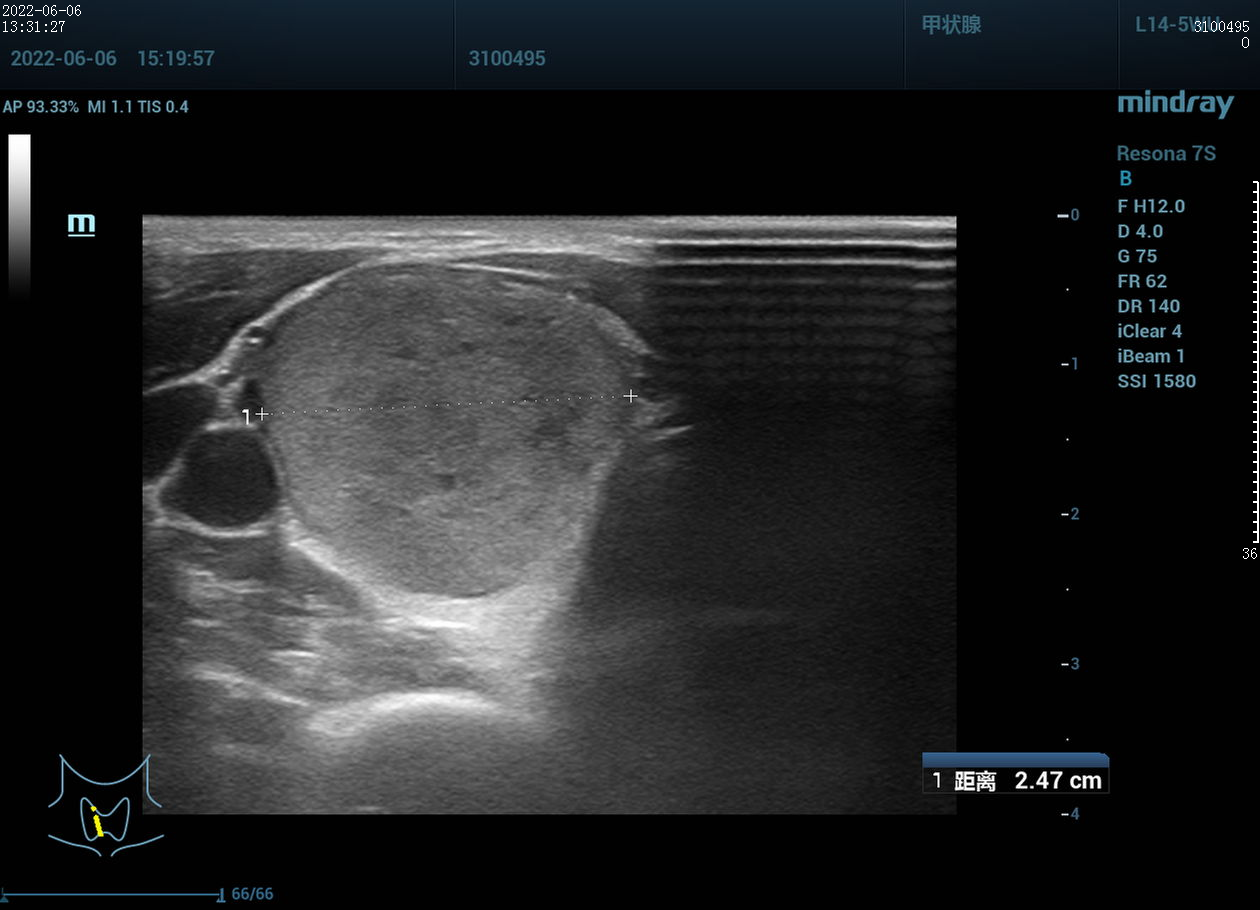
Neck ultrasound for thyroid disease.
Image 1: B-mode, with calipers.
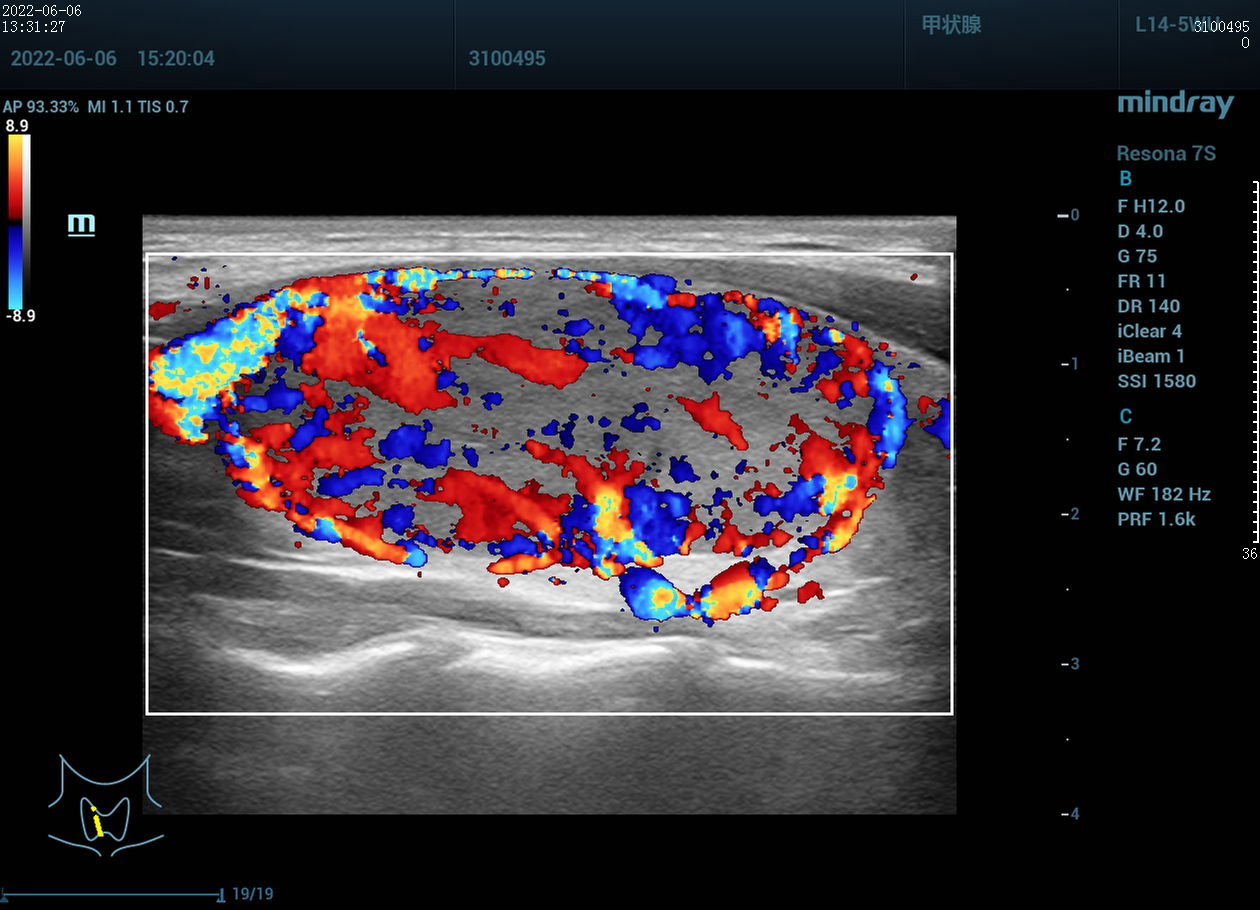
Image 2: Colour flow Doppler, longitudinal.
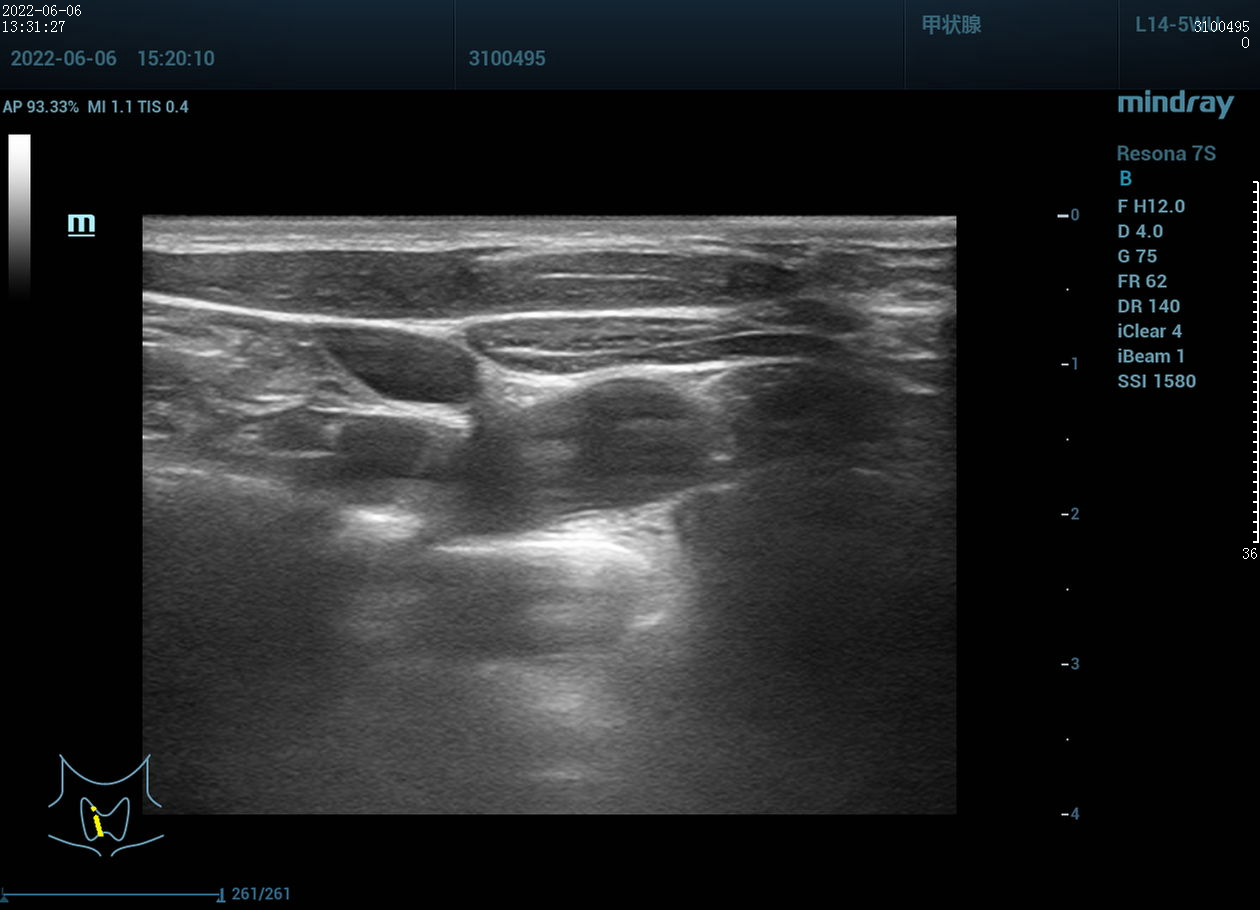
Image 3: B-mode.
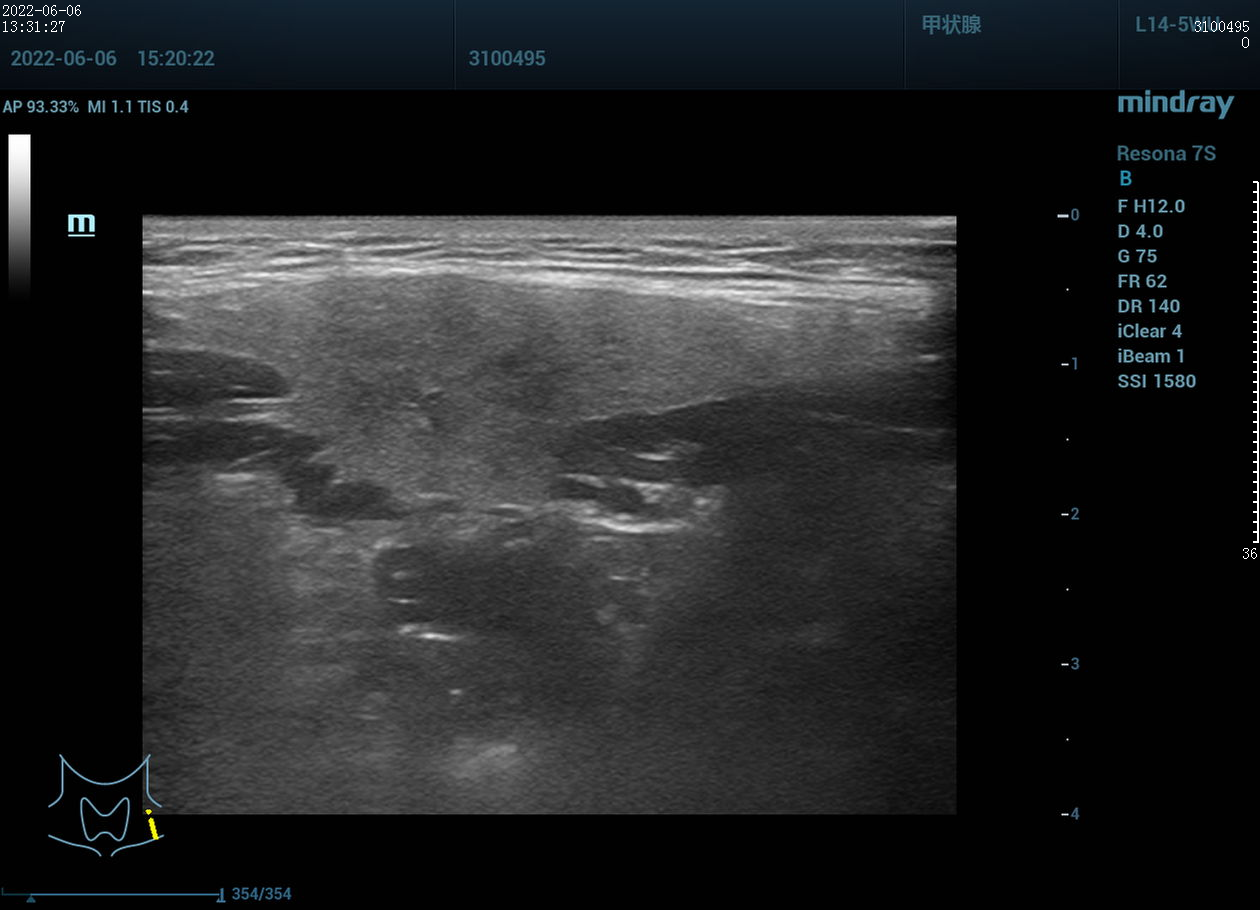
Image 4: B-mode.
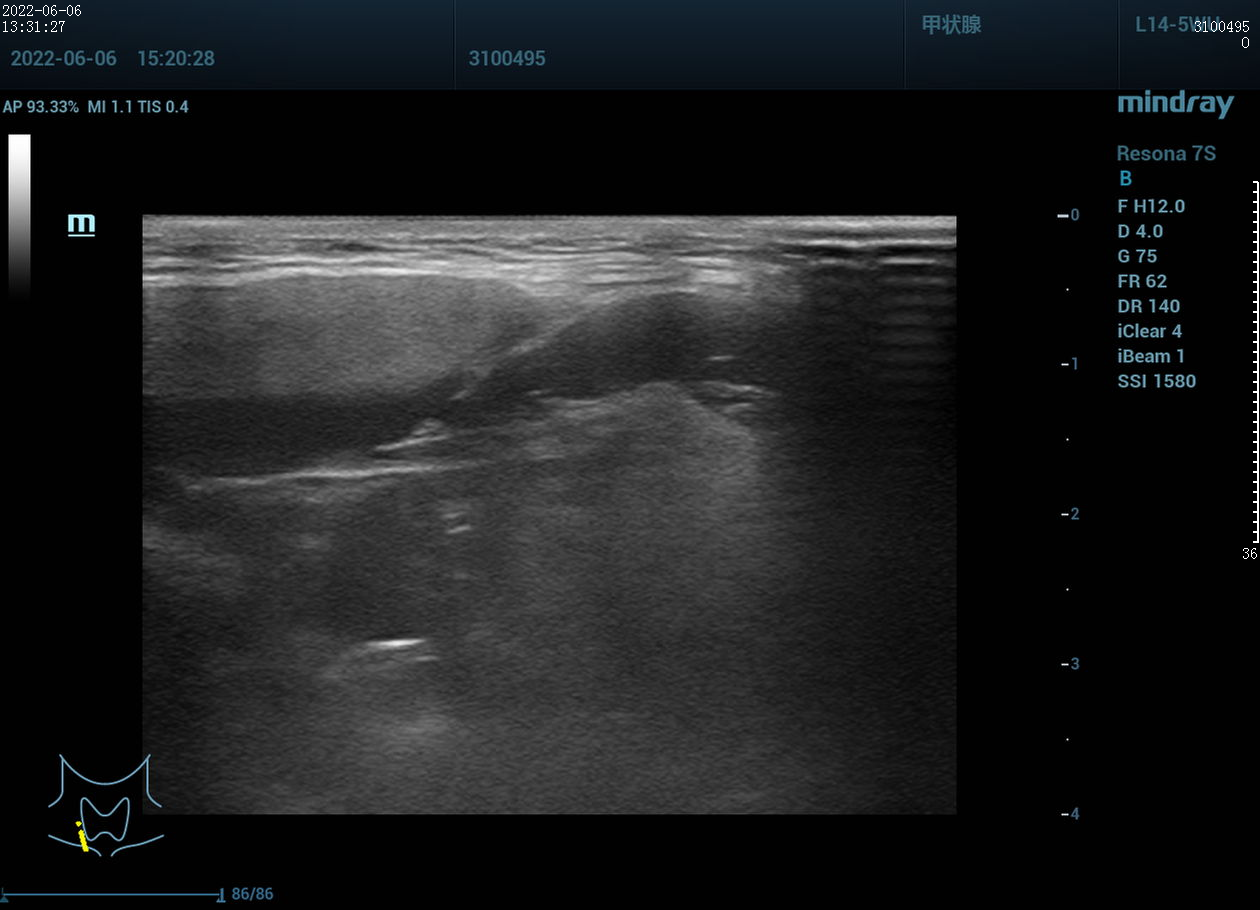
Image 5: B-mode.
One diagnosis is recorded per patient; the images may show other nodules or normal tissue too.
Surgical histology: benign.